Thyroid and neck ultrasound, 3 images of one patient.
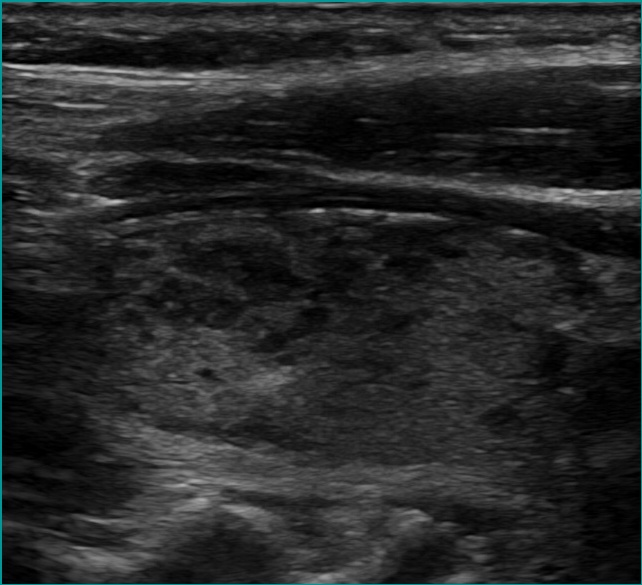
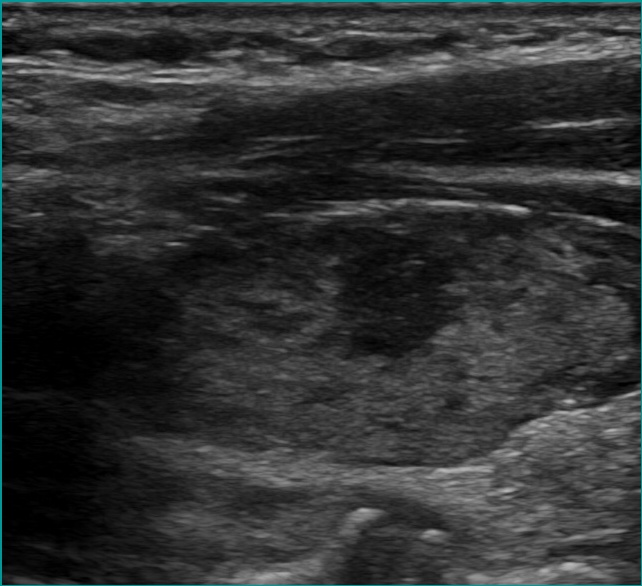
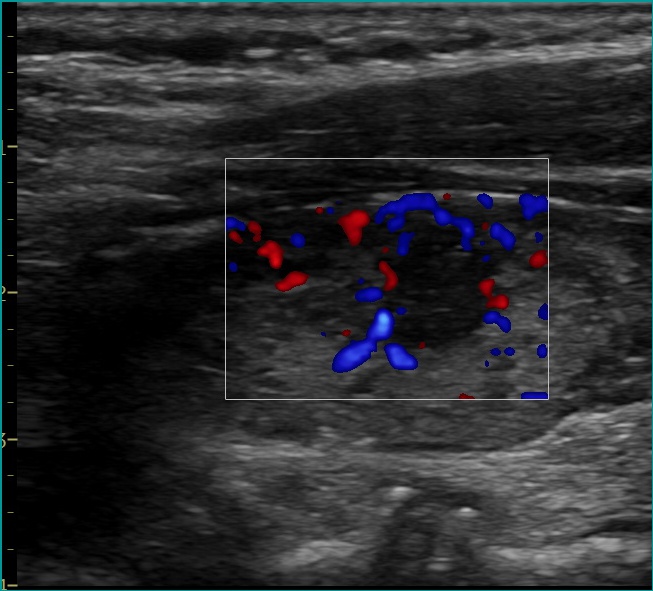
B-mode: images 1 and 2. Colour Doppler: image 3. Longitudinal: images 1 and 3. No calipers are shown.
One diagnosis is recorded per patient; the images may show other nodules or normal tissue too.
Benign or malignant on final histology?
Malignant.